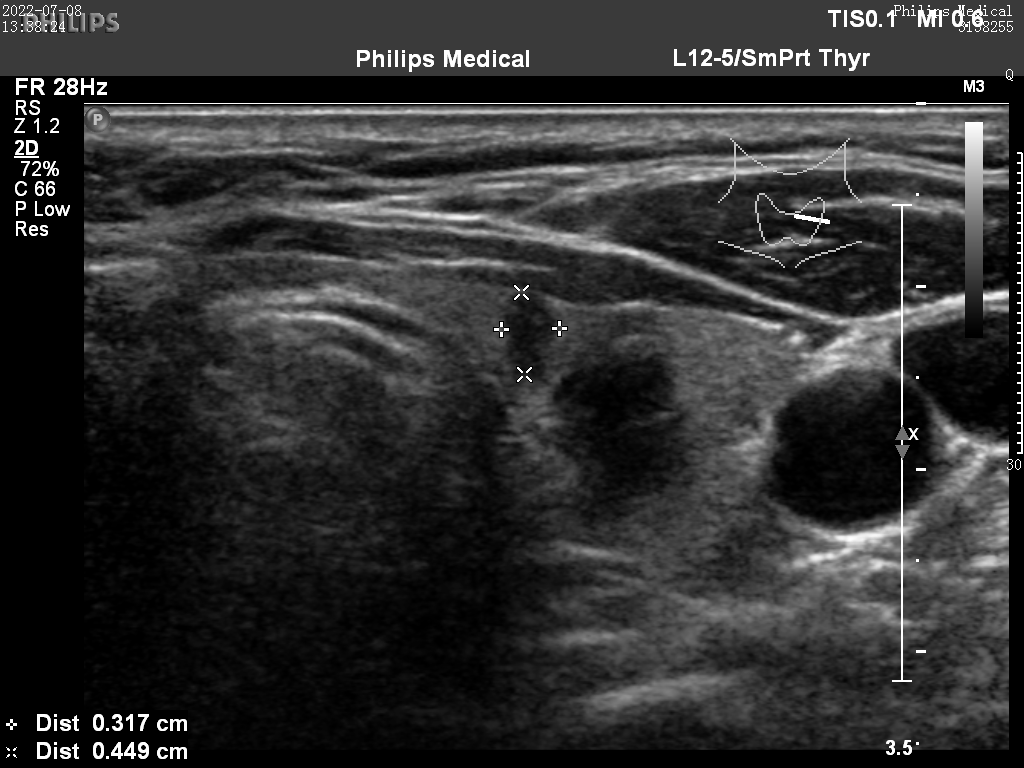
Neck ultrasound for thyroid disease.
Image 1: Grey-scale, transverse, calipers placed.
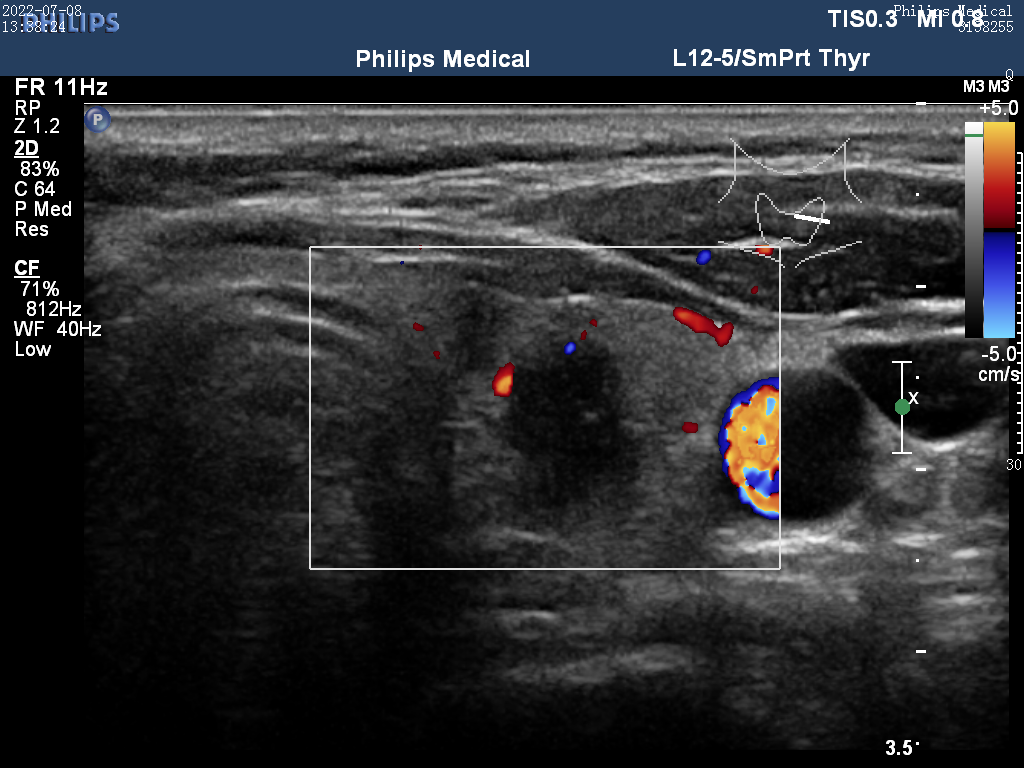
Image 2: Colour Doppler, transverse.
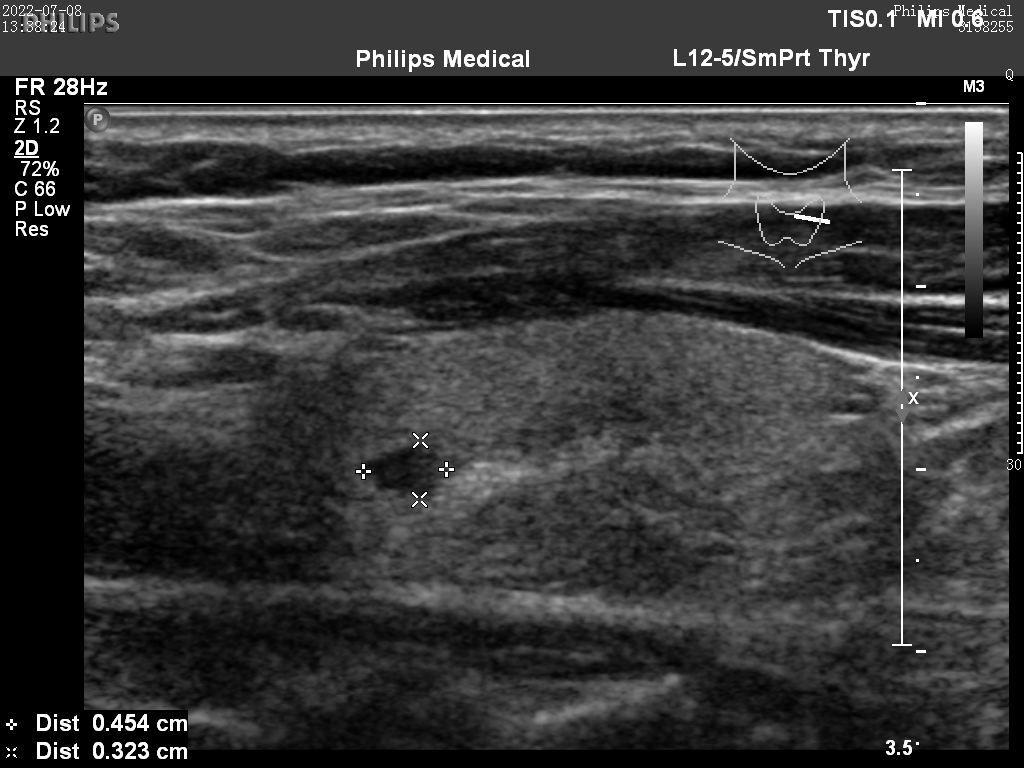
Image 3: Grey-scale, calipers placed.
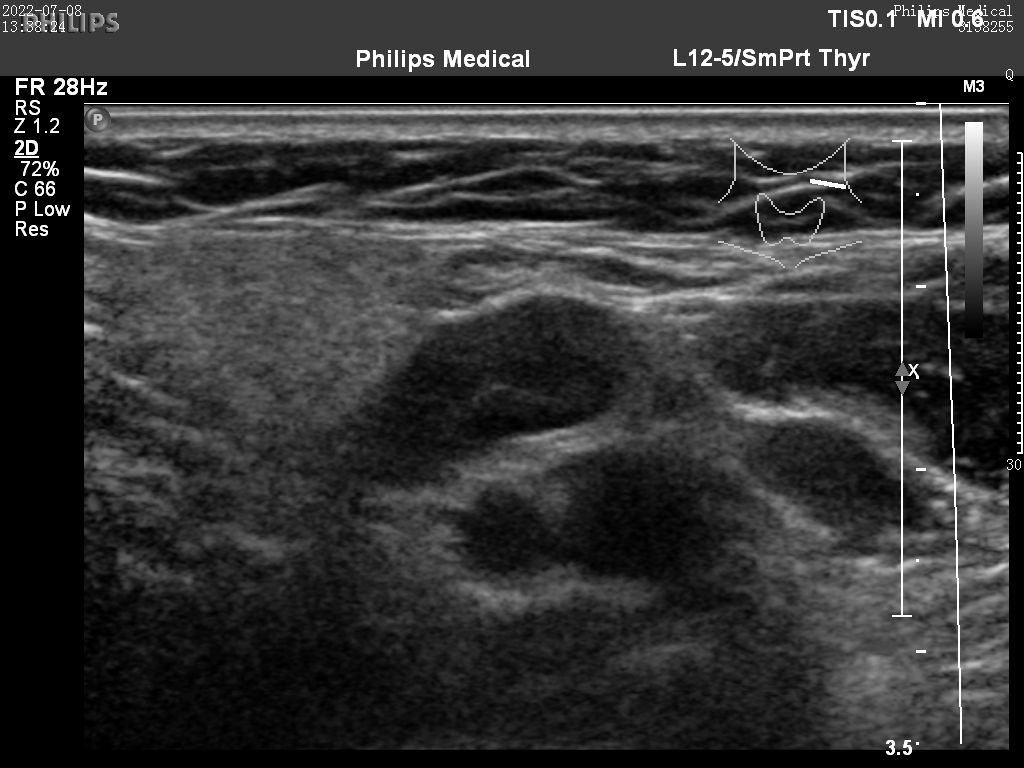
Image 4: Grey-scale.
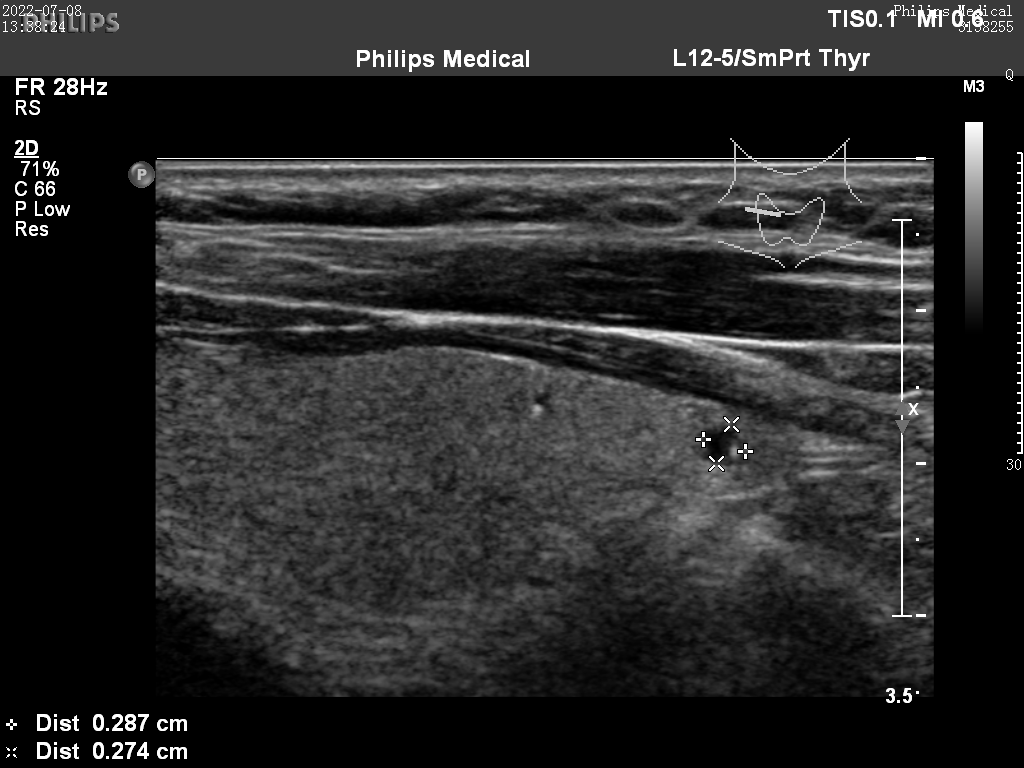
Image 5: Grey-scale, calipers placed.
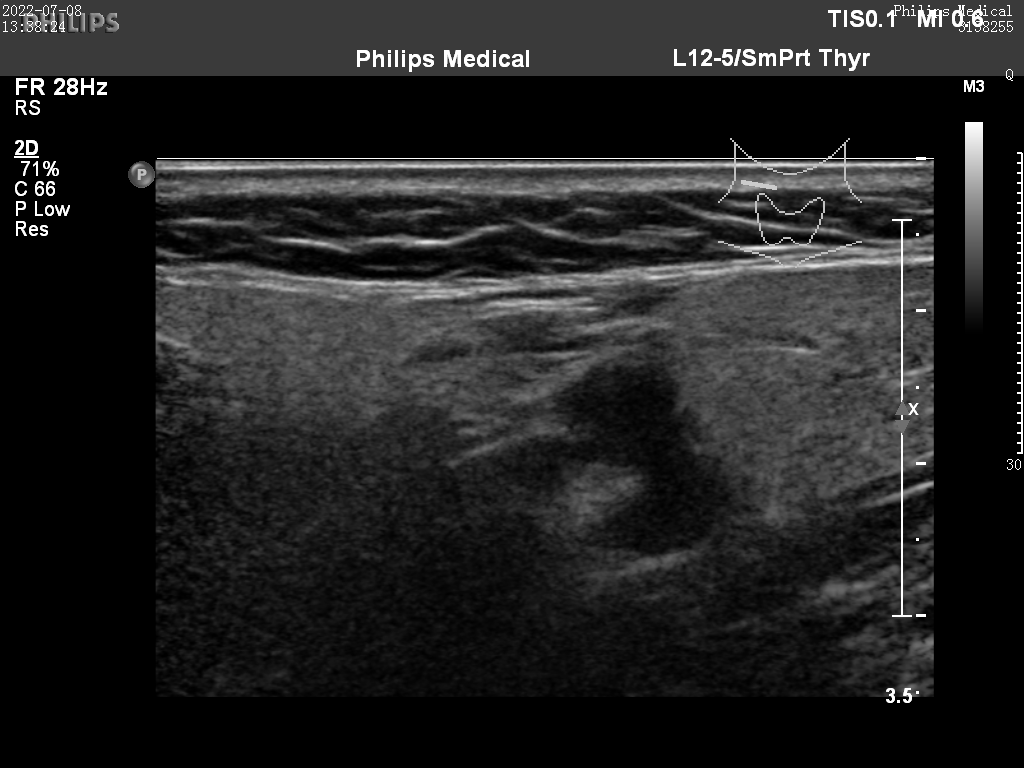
Image 6: Grey-scale.
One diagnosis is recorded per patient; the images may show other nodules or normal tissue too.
Final histological diagnosis after thyroidectomy: malignant.